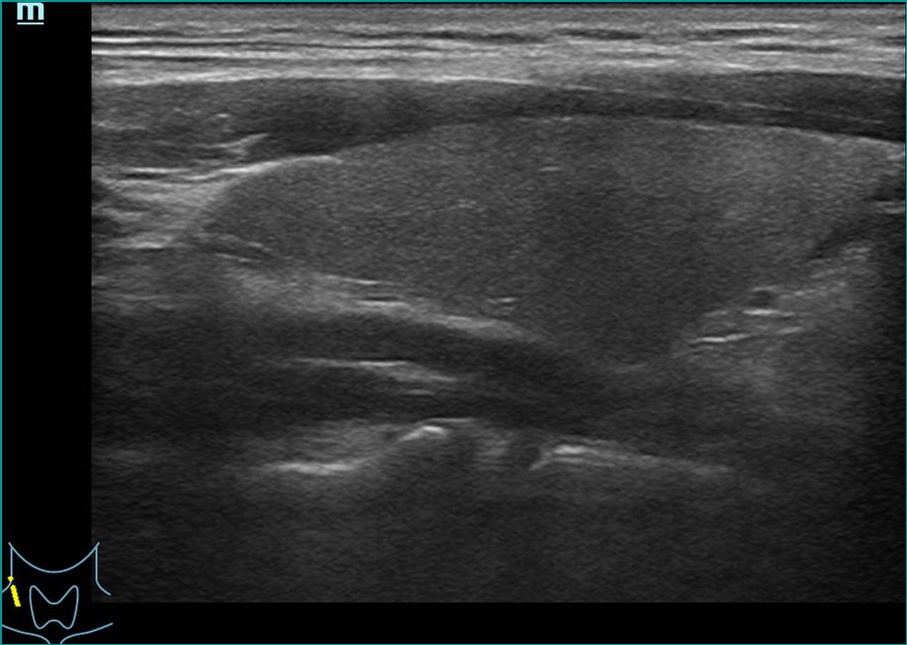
Thyroid and neck sonography.
Image 1: Grey-scale.
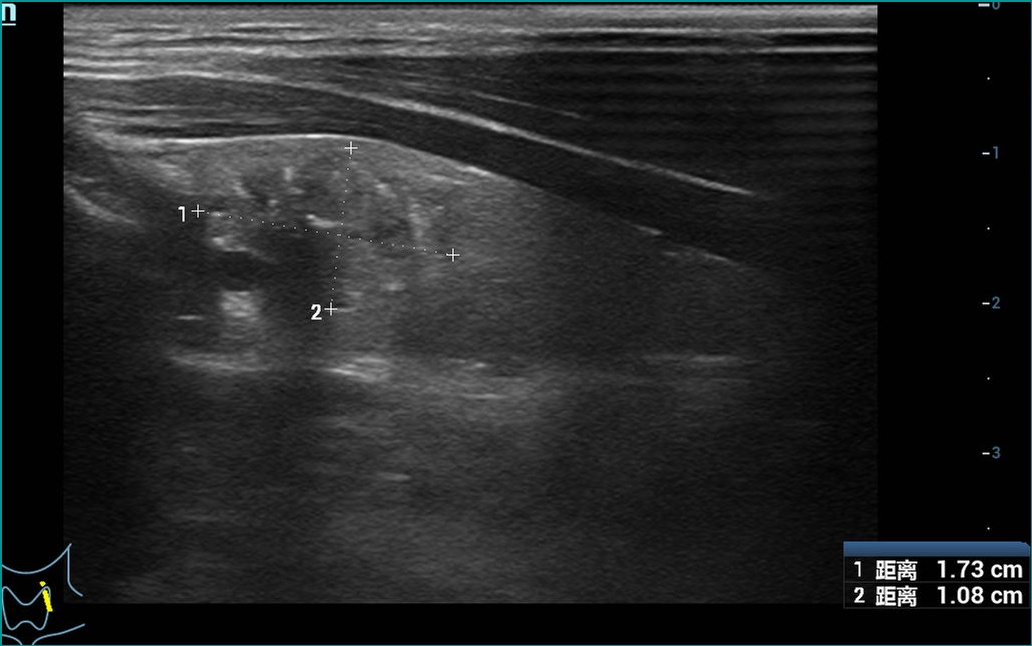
Image 2: Grey-scale, calipers placed.
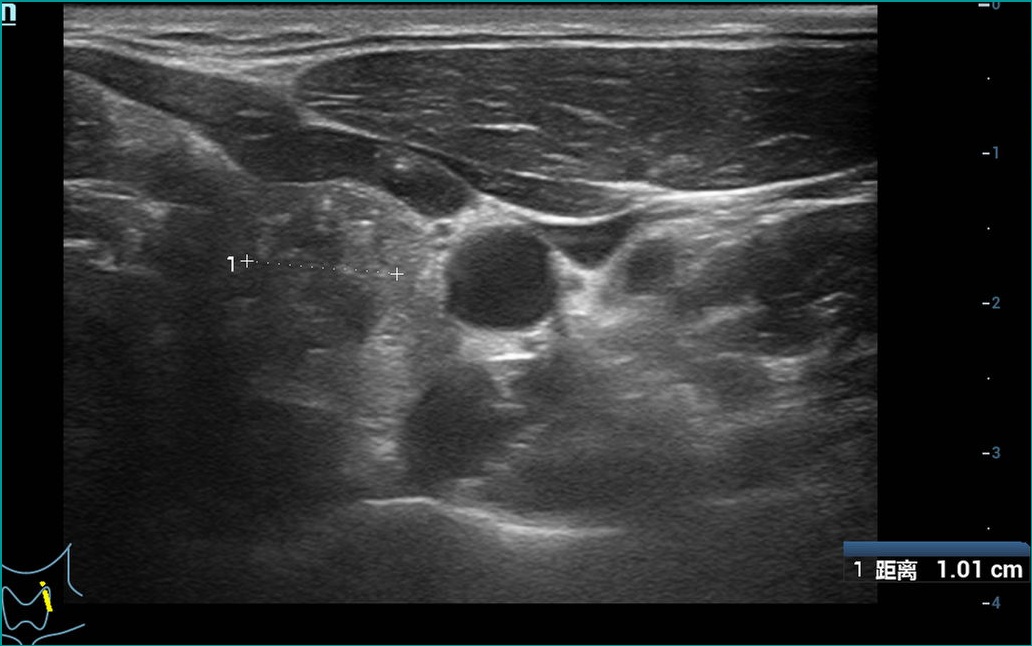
Image 3: Grey-scale, calipers placed.
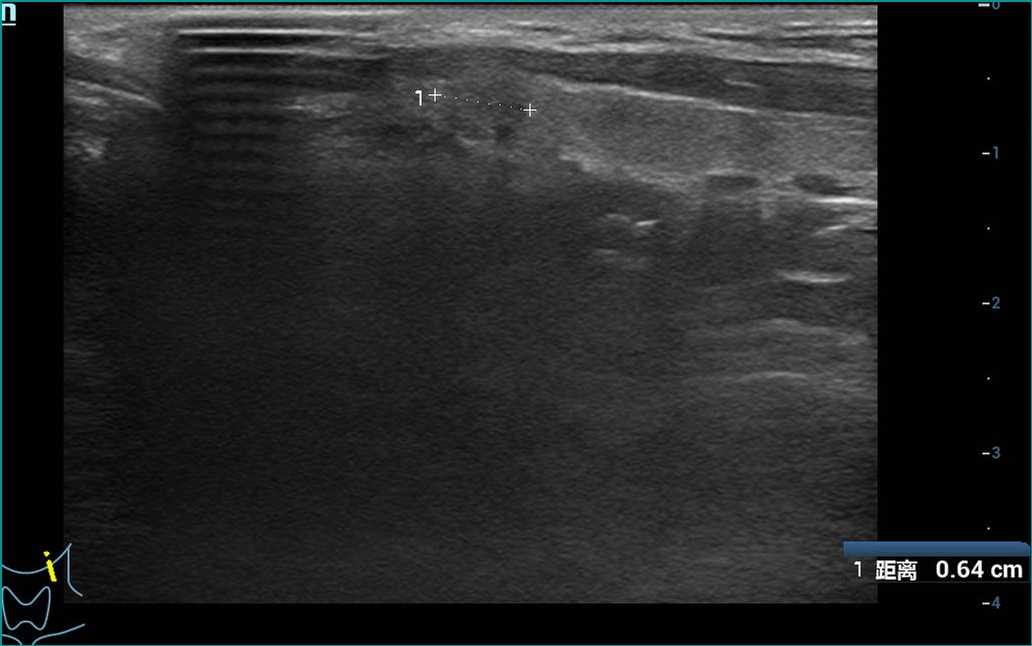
Image 4: Grey-scale, calipers placed.
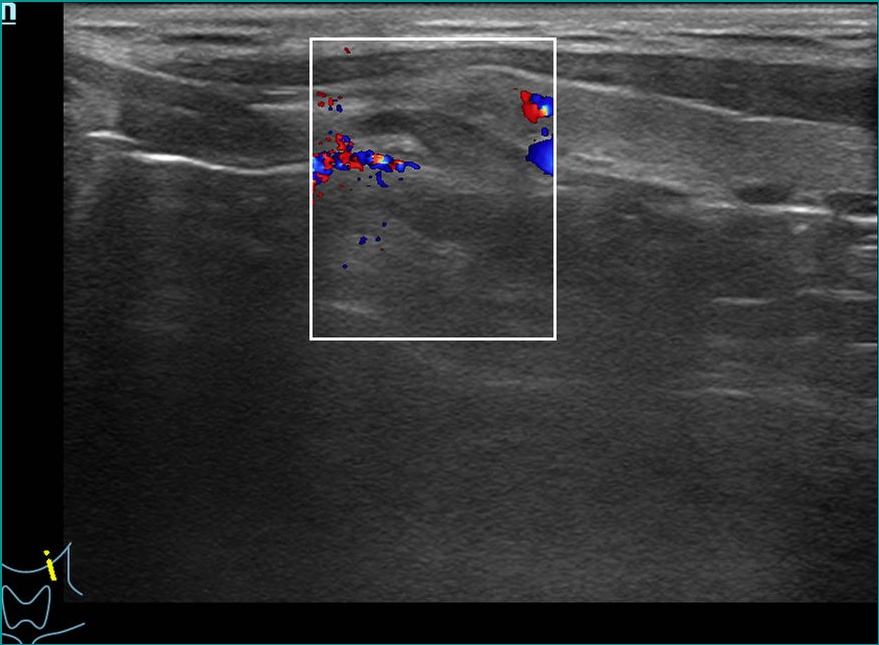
Image 5: Colour Doppler, longitudinal.
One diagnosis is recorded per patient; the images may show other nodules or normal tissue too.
Pathology after thyroid surgery: malignant.